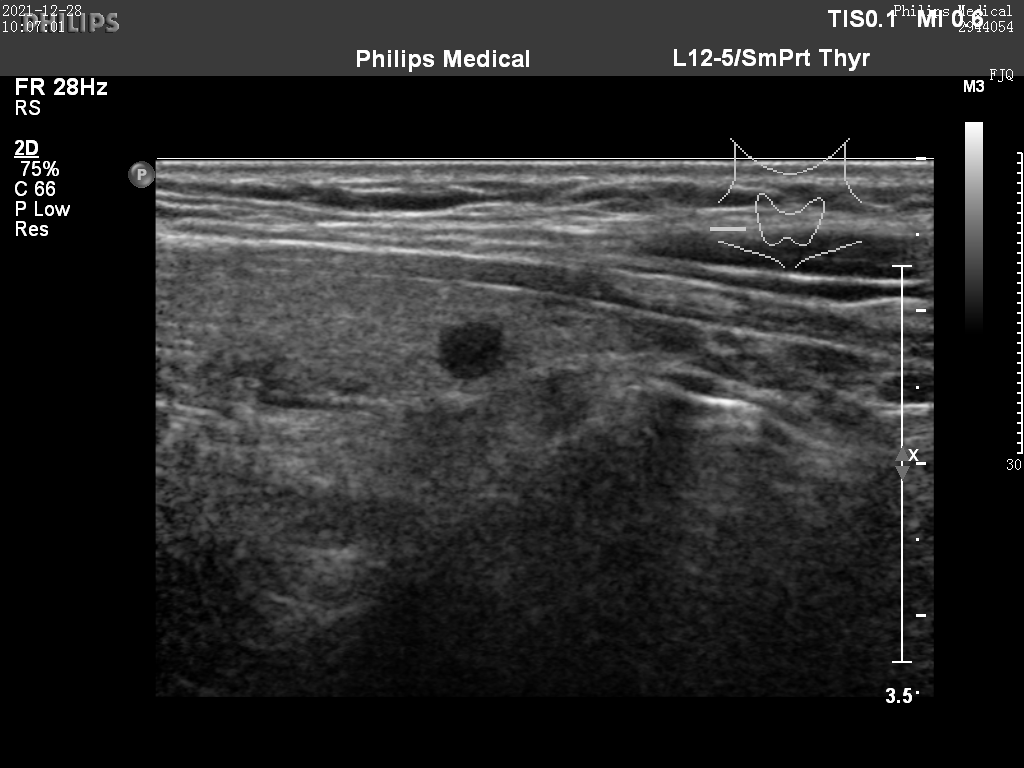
Ultrasound of the thyroid gland.
Image 1: B-mode.
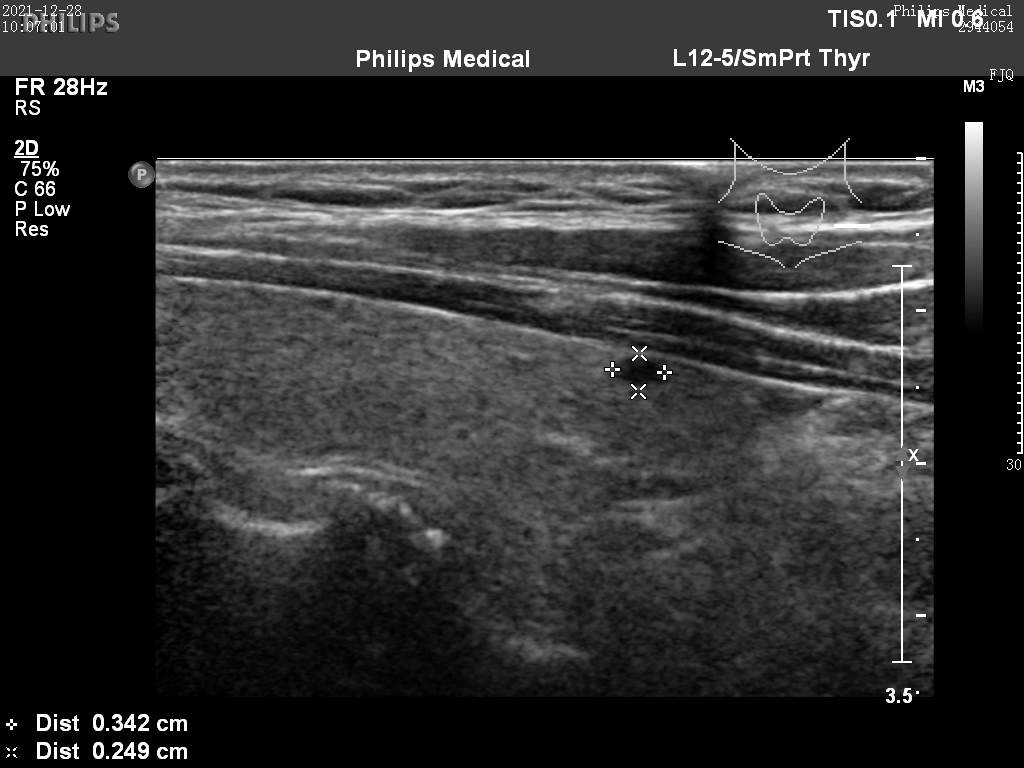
Image 2: B-mode, longitudinal, calipers placed.
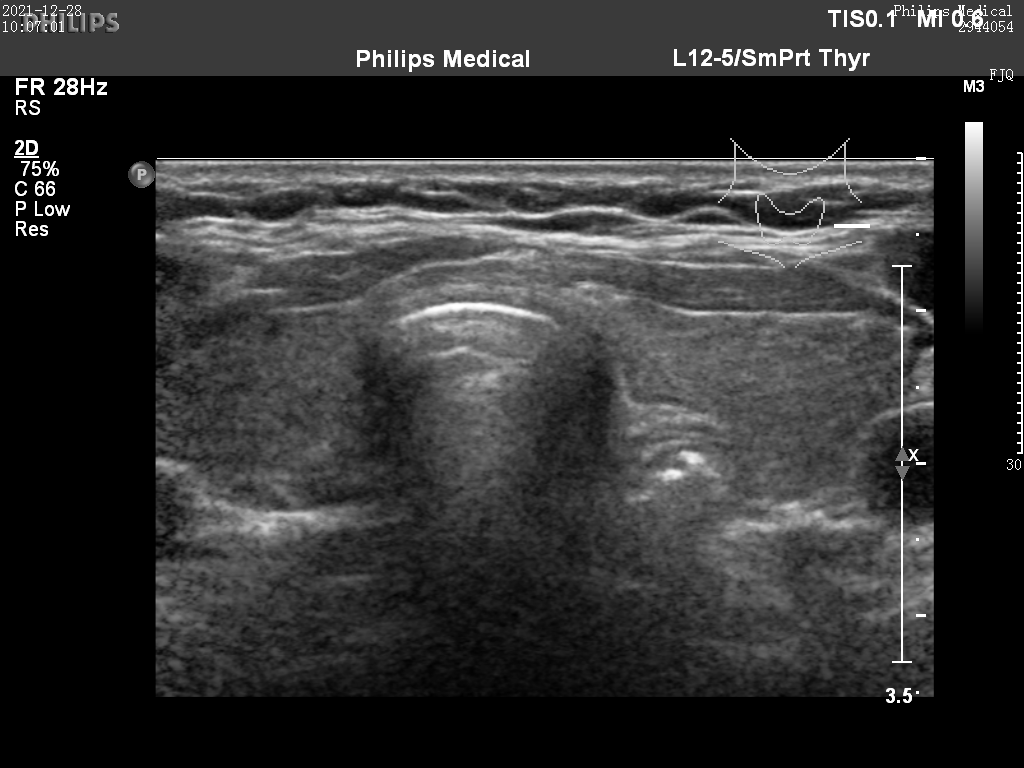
Image 3: B-mode, transverse.
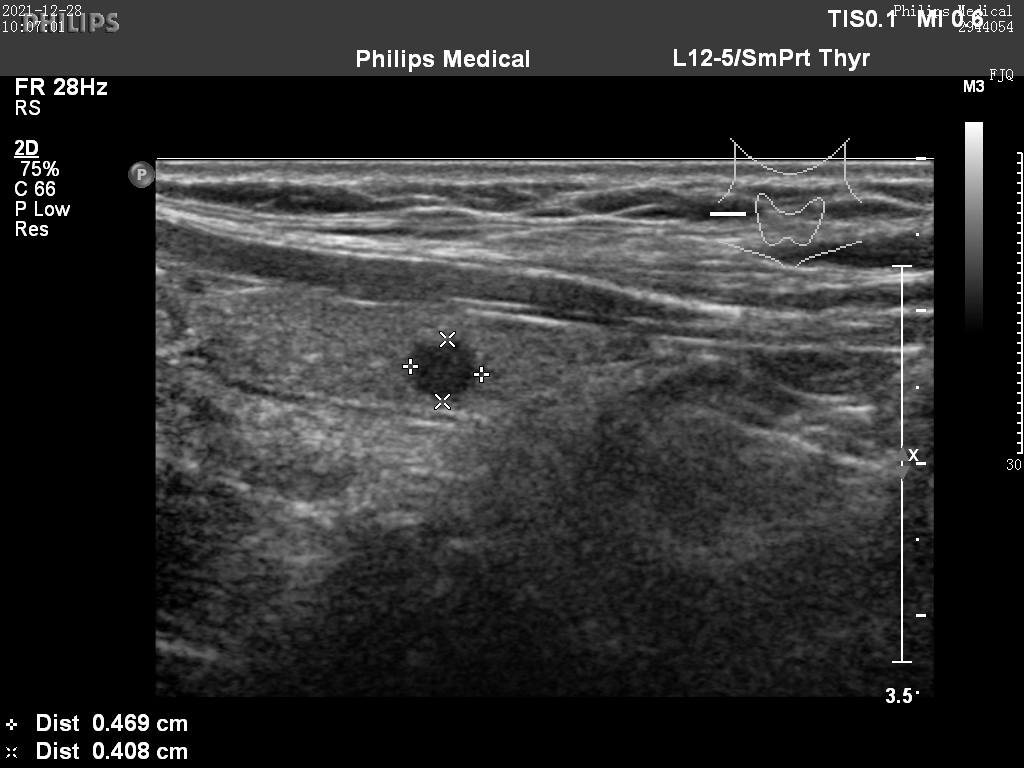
Image 4: B-mode, transverse, calipers placed.
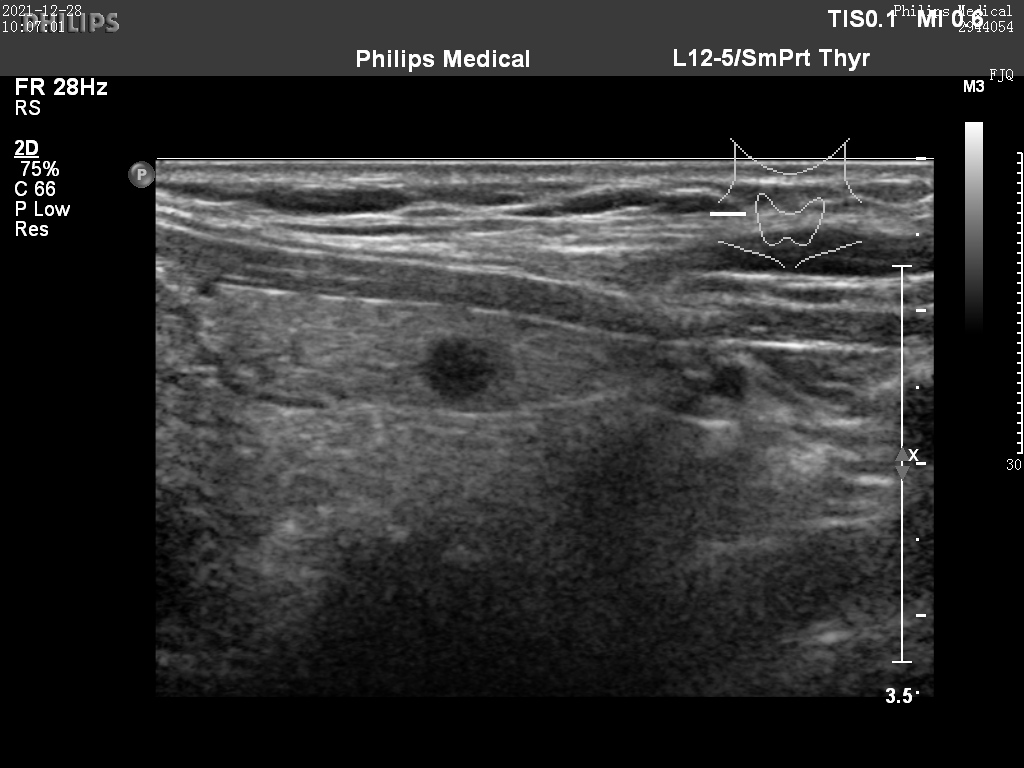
Image 5: B-mode.
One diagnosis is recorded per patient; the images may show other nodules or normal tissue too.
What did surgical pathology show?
Malignant.